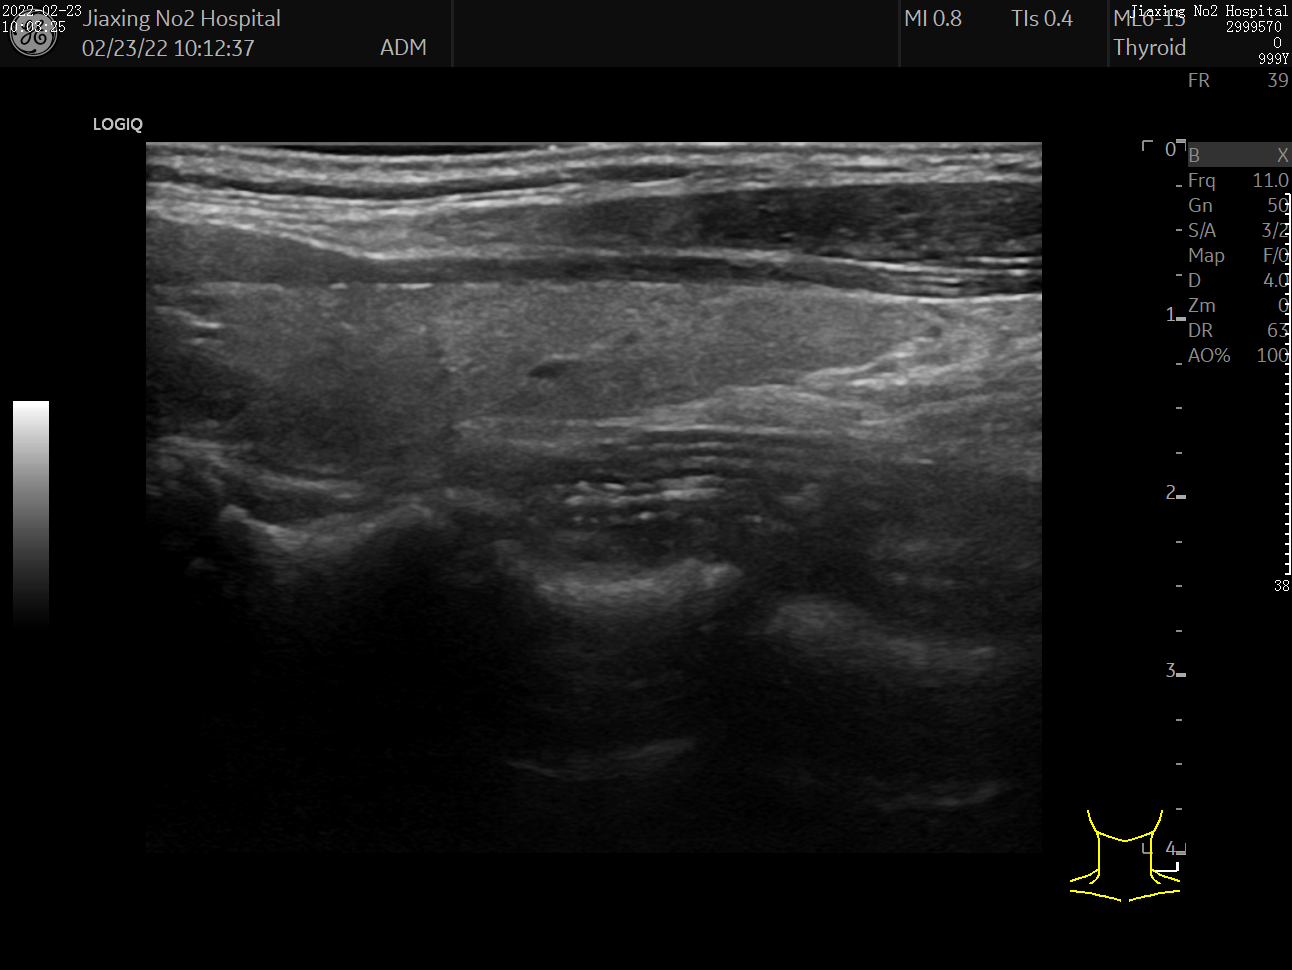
Neck ultrasound for thyroid disease.
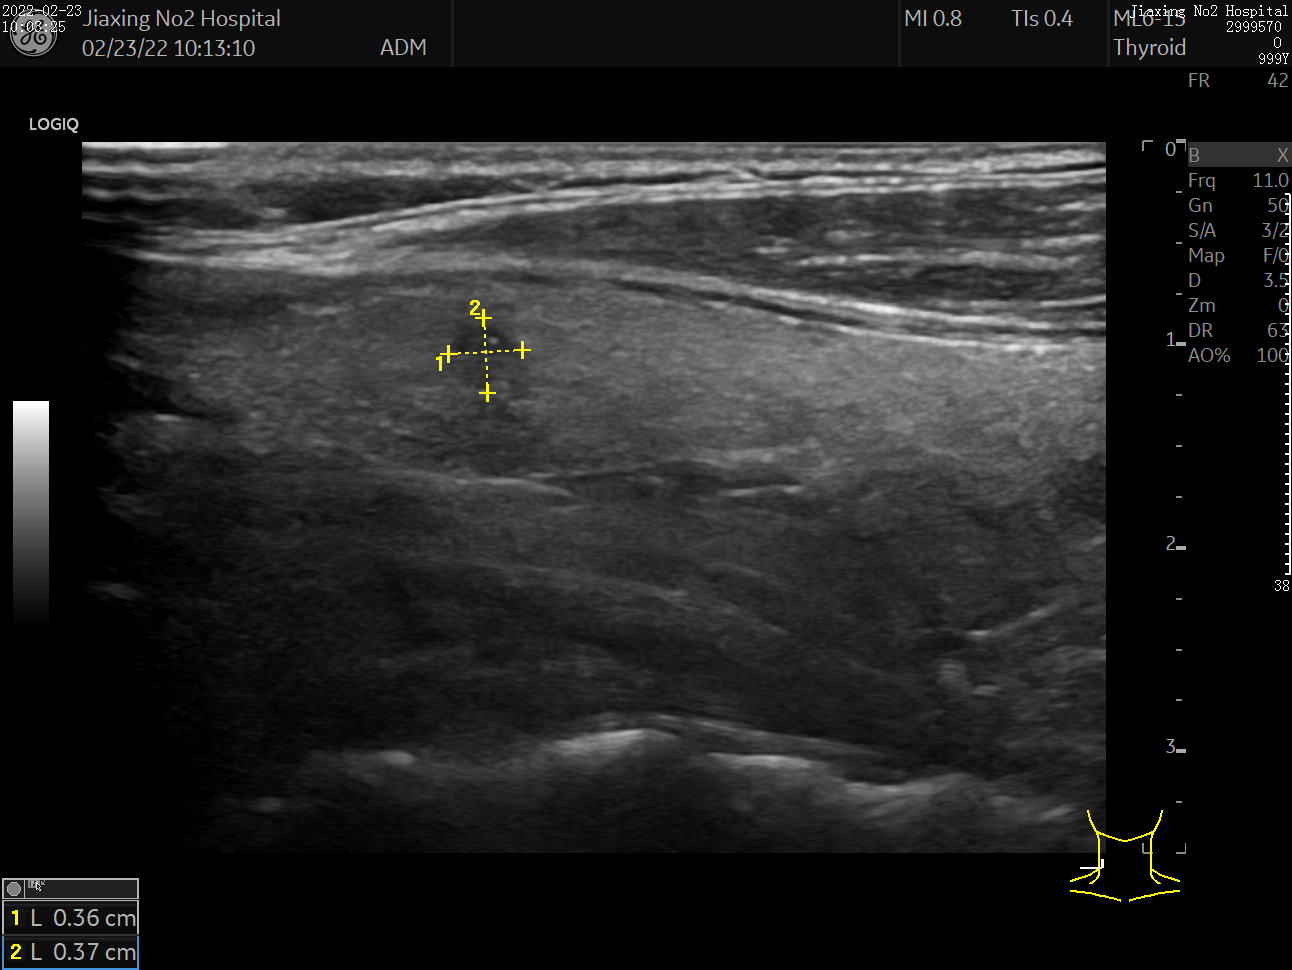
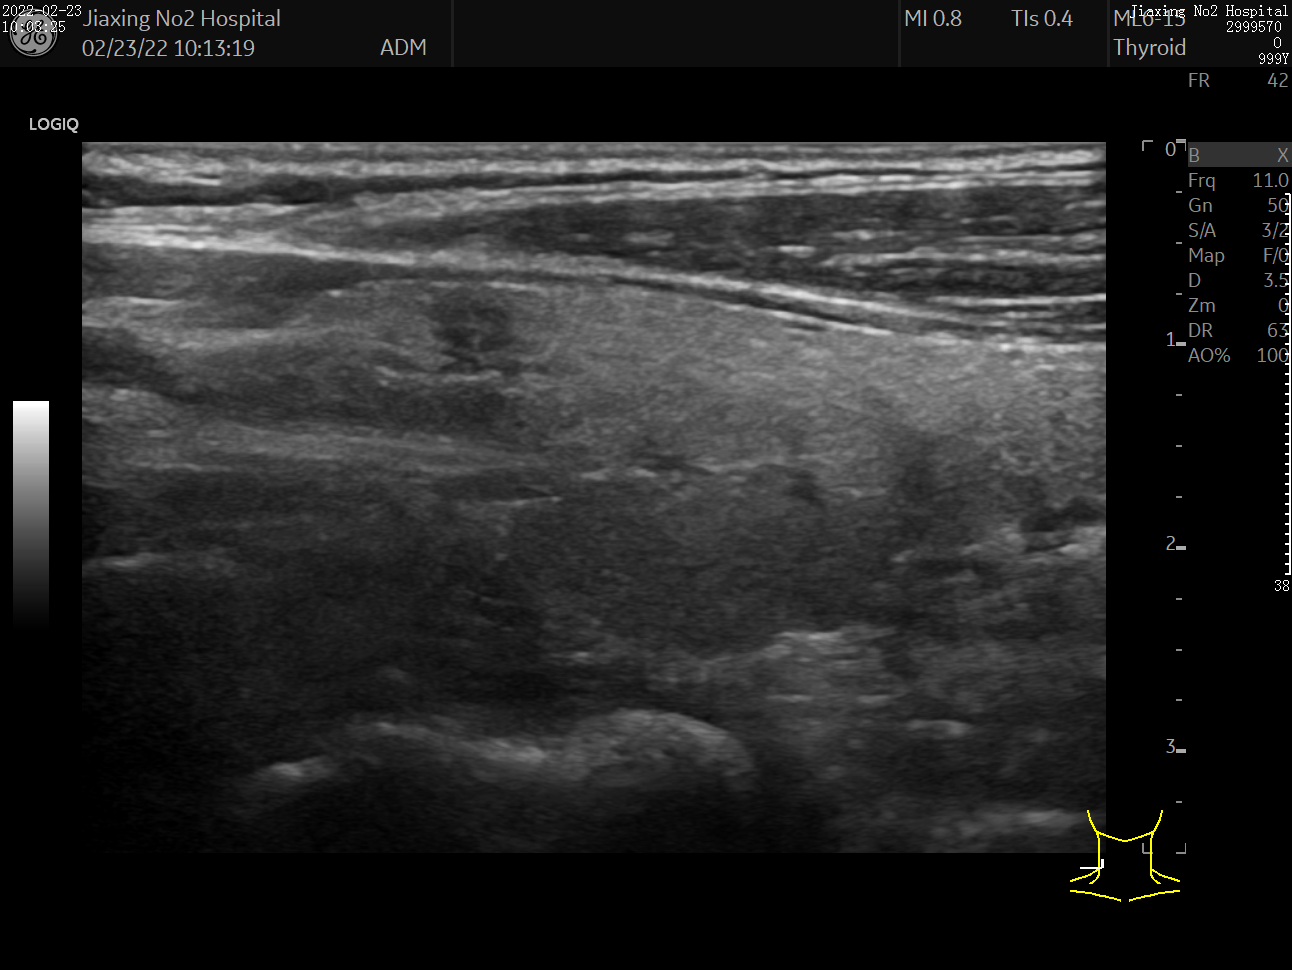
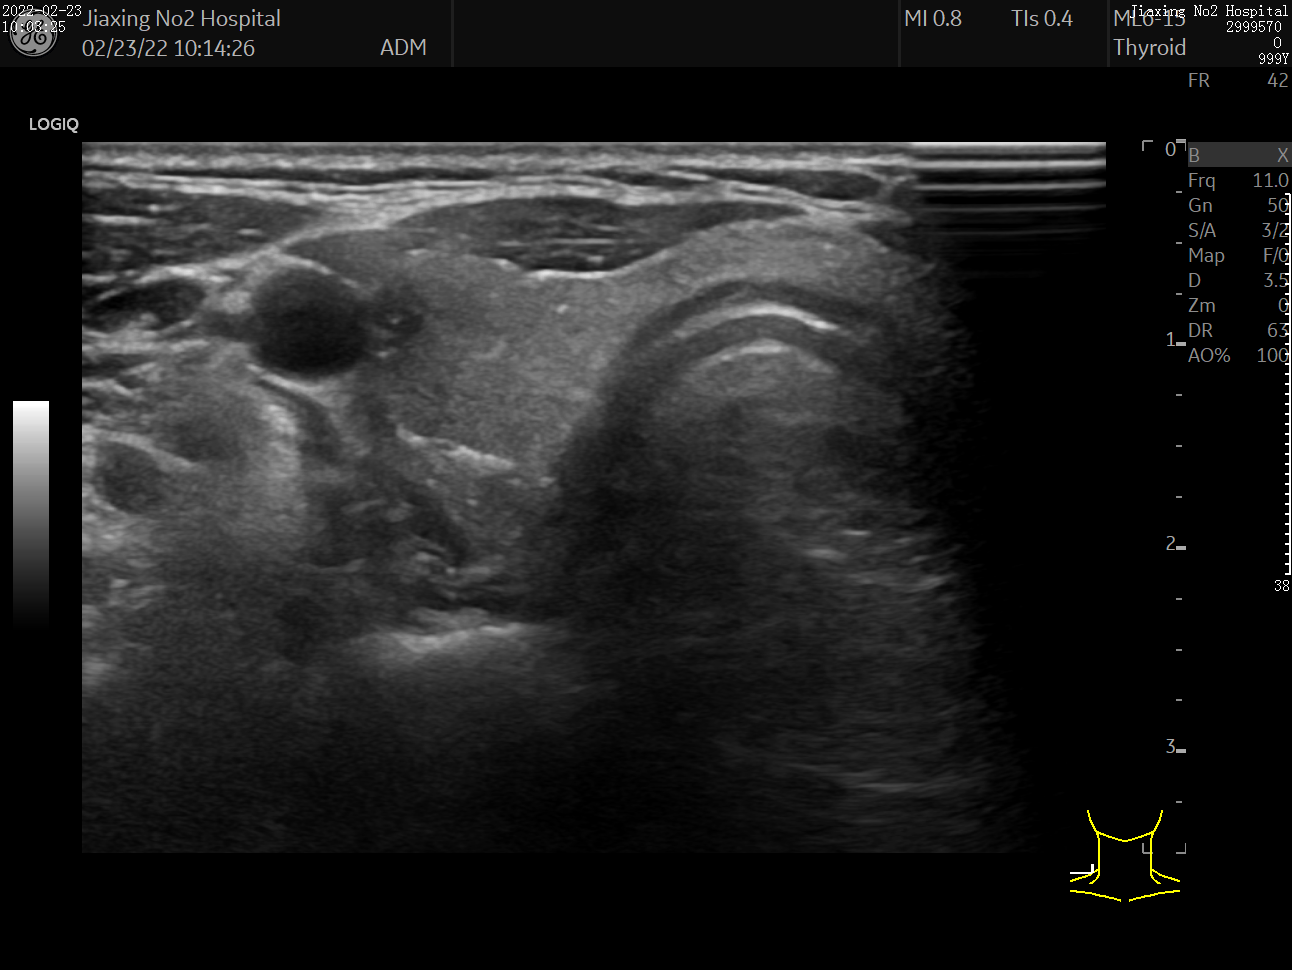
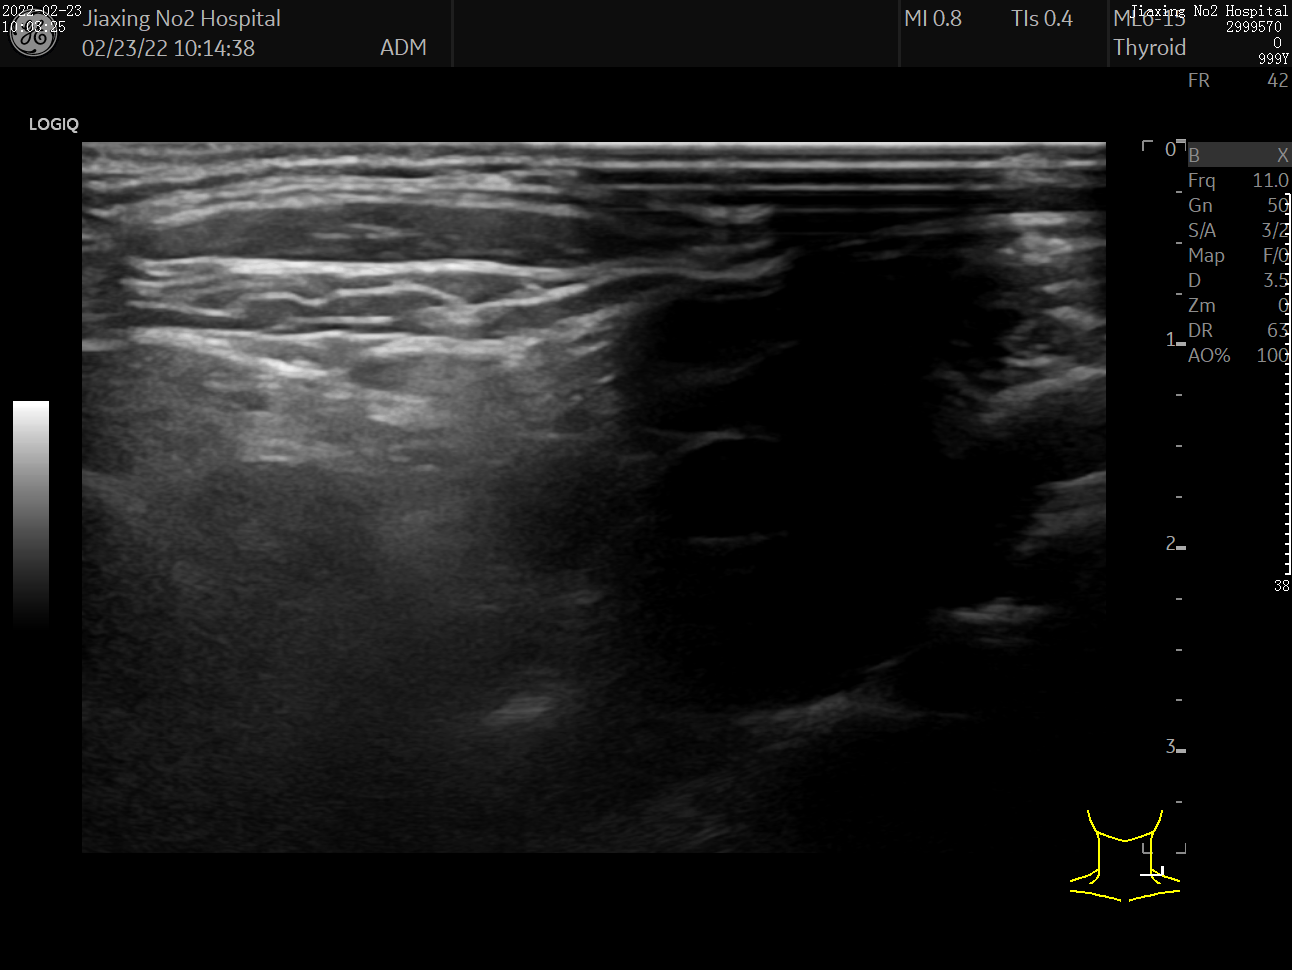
Grey-scale: all images. Transverse: image 4. Longitudinal: images 1, 2 and 3. Calipers on image 2.
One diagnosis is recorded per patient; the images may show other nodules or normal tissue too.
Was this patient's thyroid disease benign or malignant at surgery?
Benign.